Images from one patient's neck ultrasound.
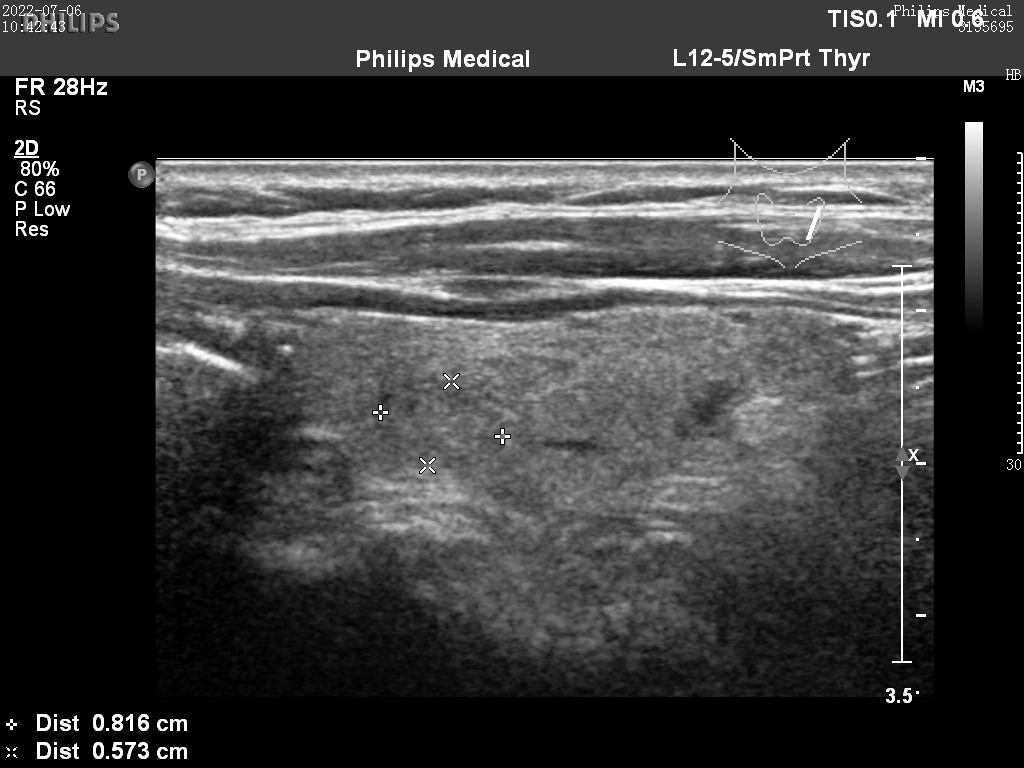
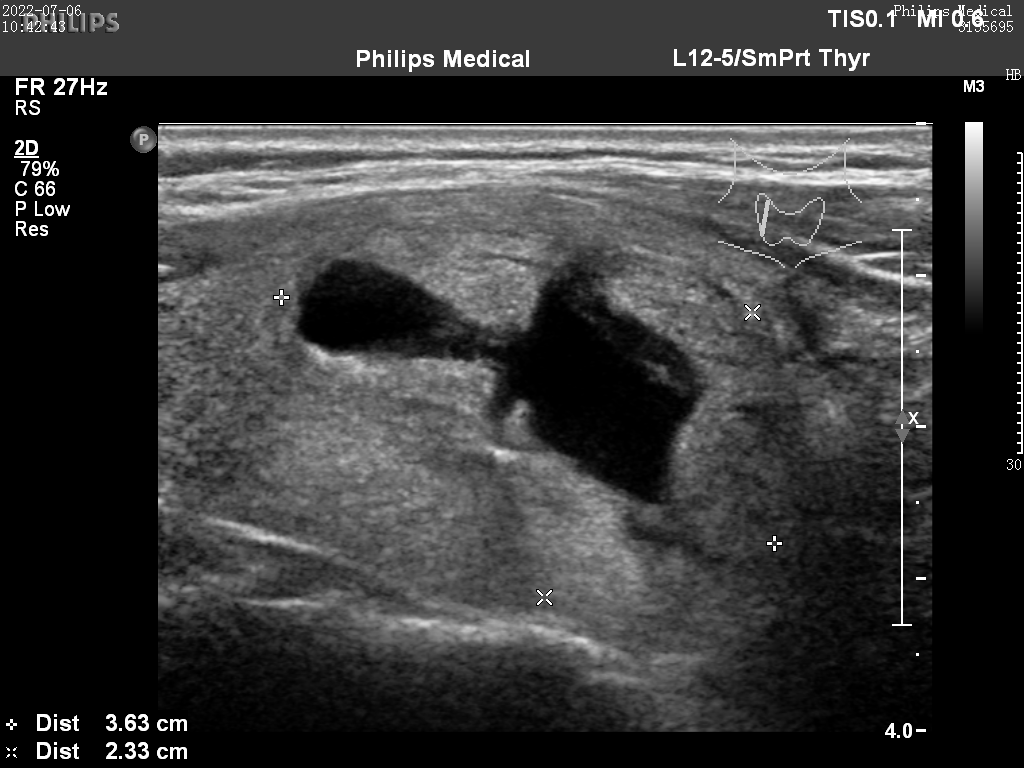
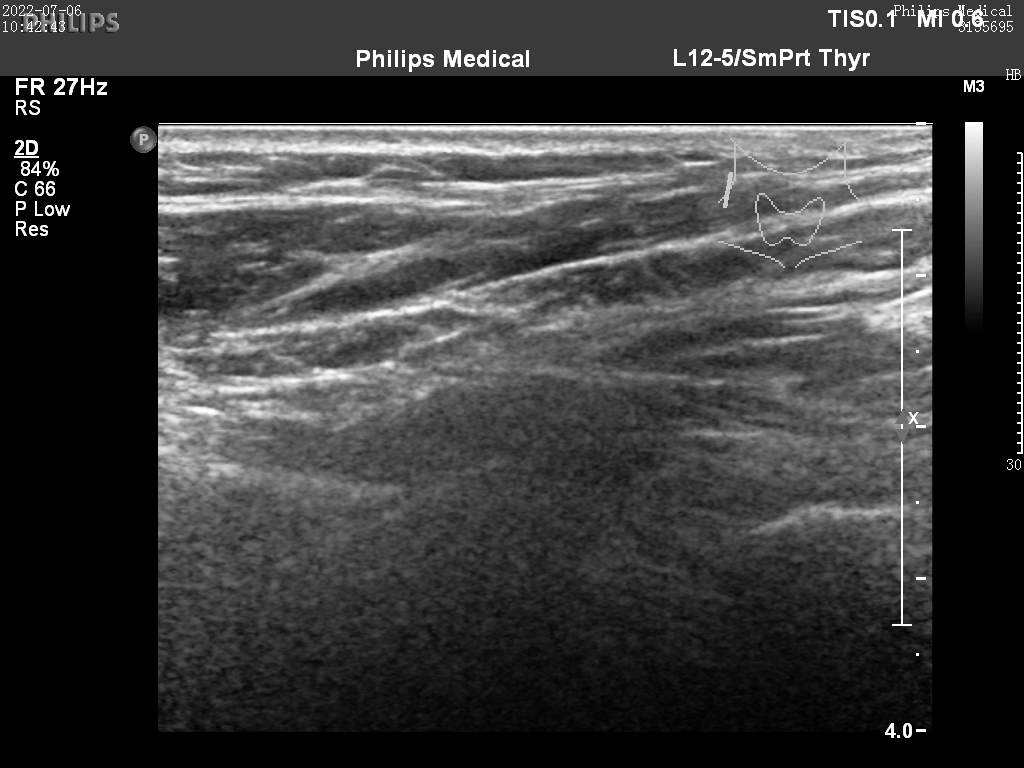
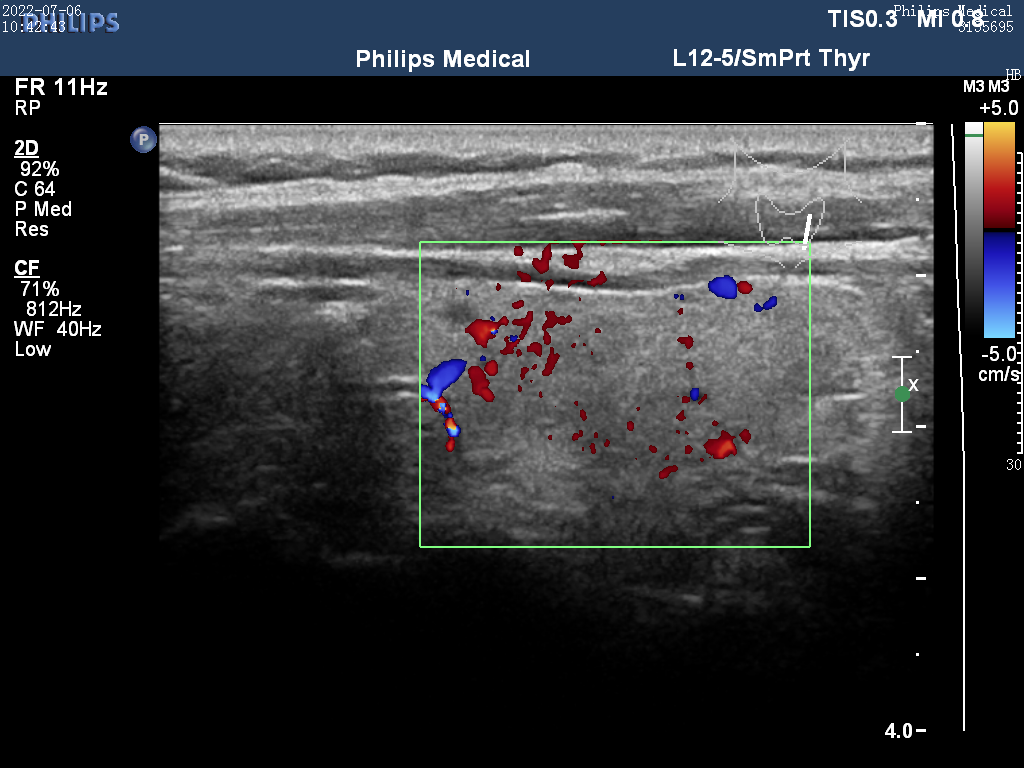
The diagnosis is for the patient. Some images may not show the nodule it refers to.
{"images": [{"image": 1, "mode": "B-mode", "plane": "longitudinal", "calipers": true}, {"image": 2, "mode": "B-mode", "plane": null, "calipers": true}, {"image": 3, "mode": "B-mode", "plane": null, "calipers": false}, {"image": 4, "mode": "colour Doppler", "plane": null, "calipers": false}], "surgical_pathology": "benign"}